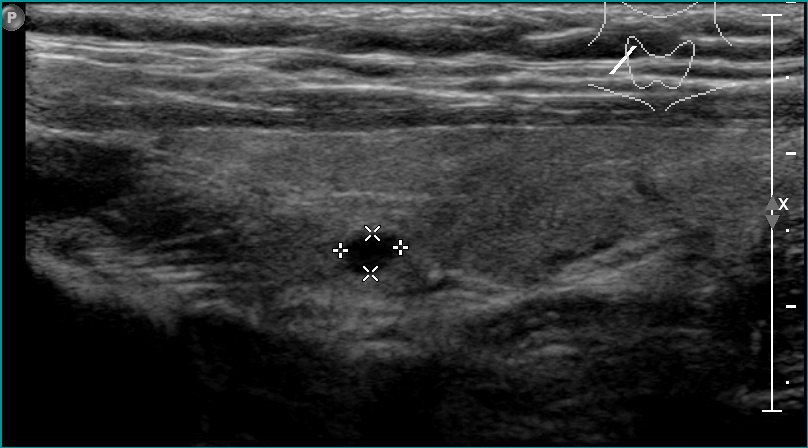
Thyroid ultrasound examination, with neck views.
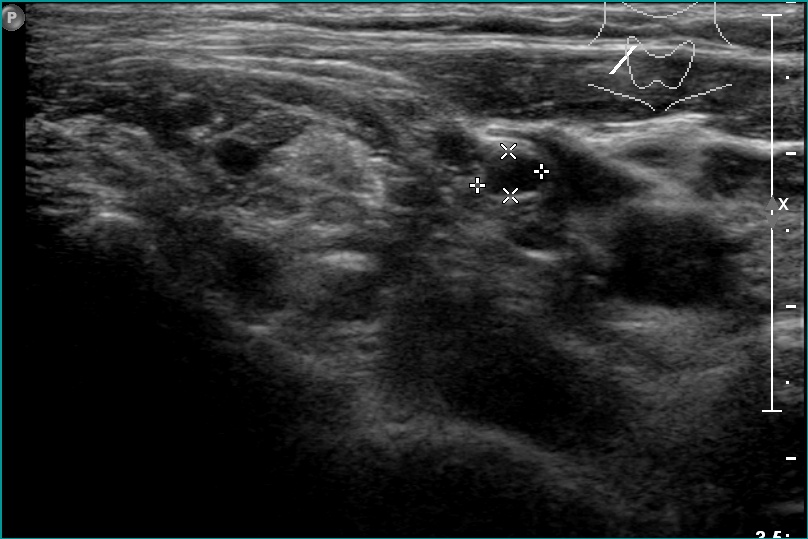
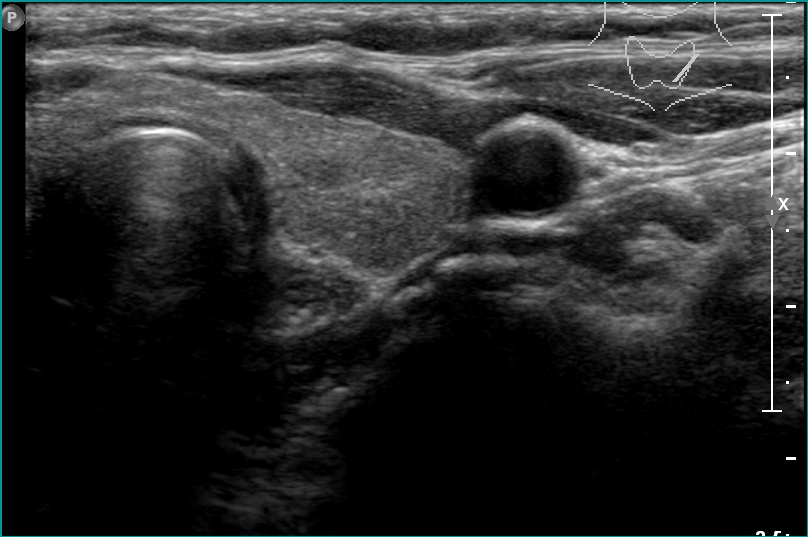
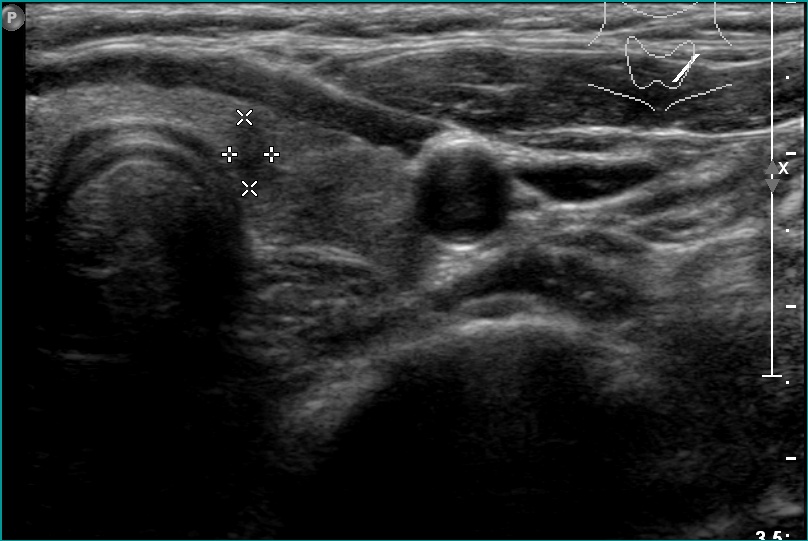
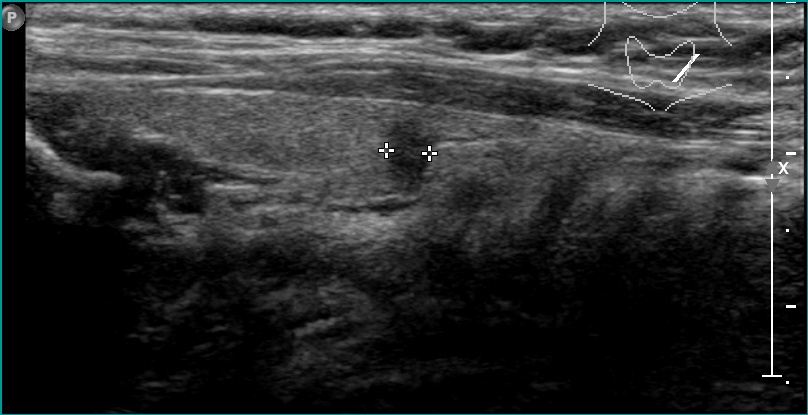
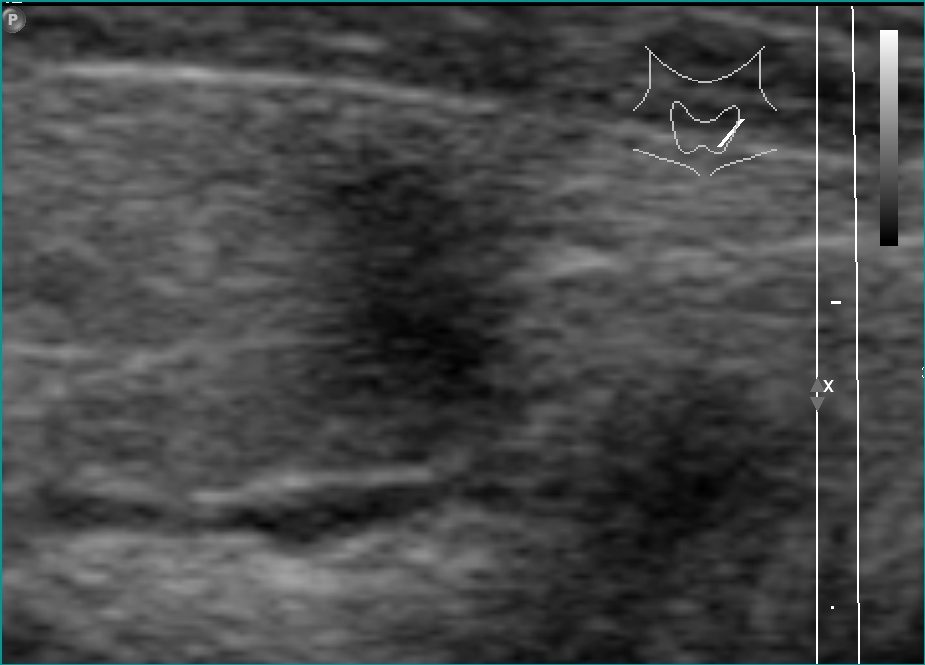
Grey-scale: all images. Transverse: image 3. Longitudinal: image 5. Calipers are placed on images 1, 2, 4 and 5.
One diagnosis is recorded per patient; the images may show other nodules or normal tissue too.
Postoperative pathology: malignant.